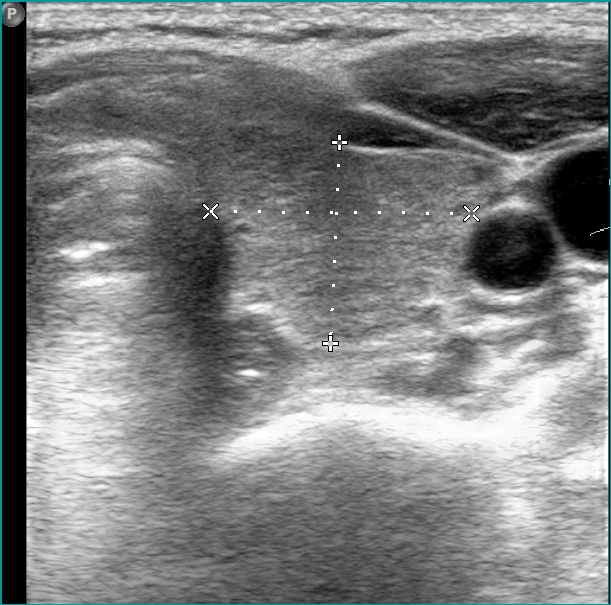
Ultrasound of the thyroid and neck.
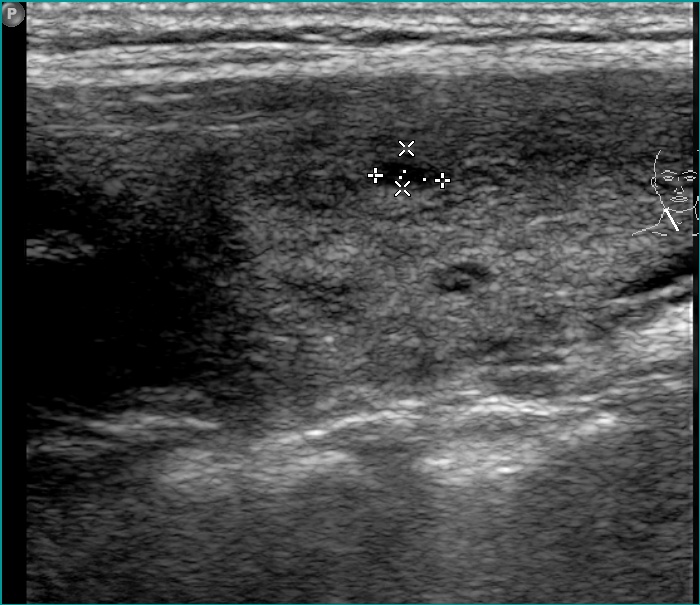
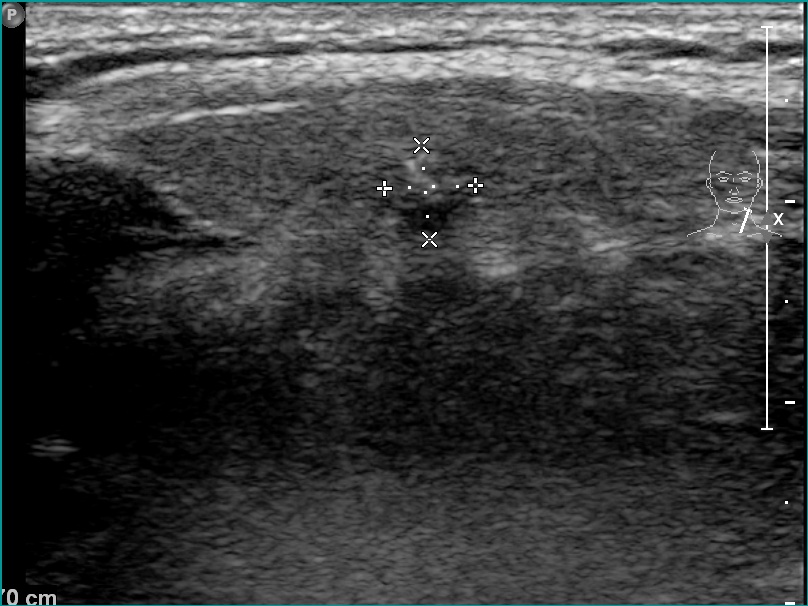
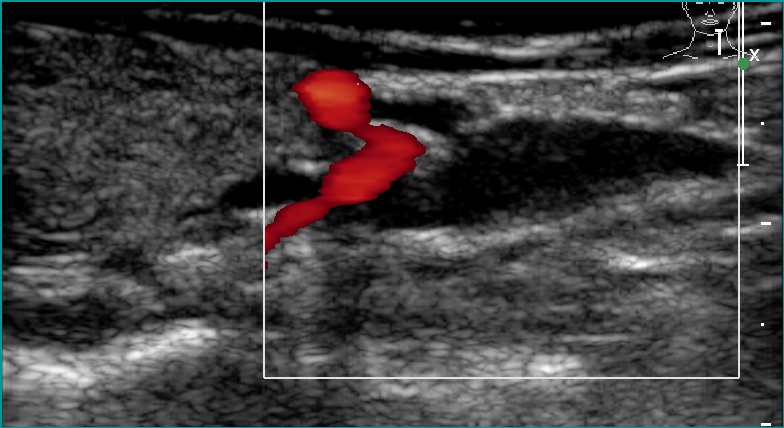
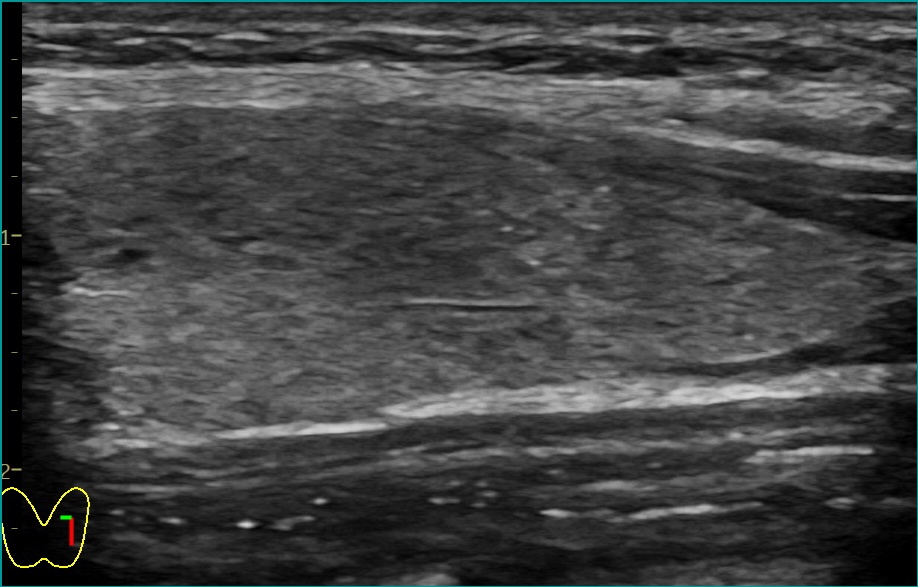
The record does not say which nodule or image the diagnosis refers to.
{"images": [{"image": 1, "mode": "B-mode", "plane": "transverse", "calipers": true}, {"image": 2, "mode": "B-mode", "plane": "longitudinal", "calipers": true}, {"image": 3, "mode": "B-mode", "plane": null, "calipers": true}, {"image": 4, "mode": "Doppler", "plane": null, "calipers": false}, {"image": 5, "mode": "B-mode", "plane": "longitudinal", "calipers": false}], "surgical_pathology": "malignant"}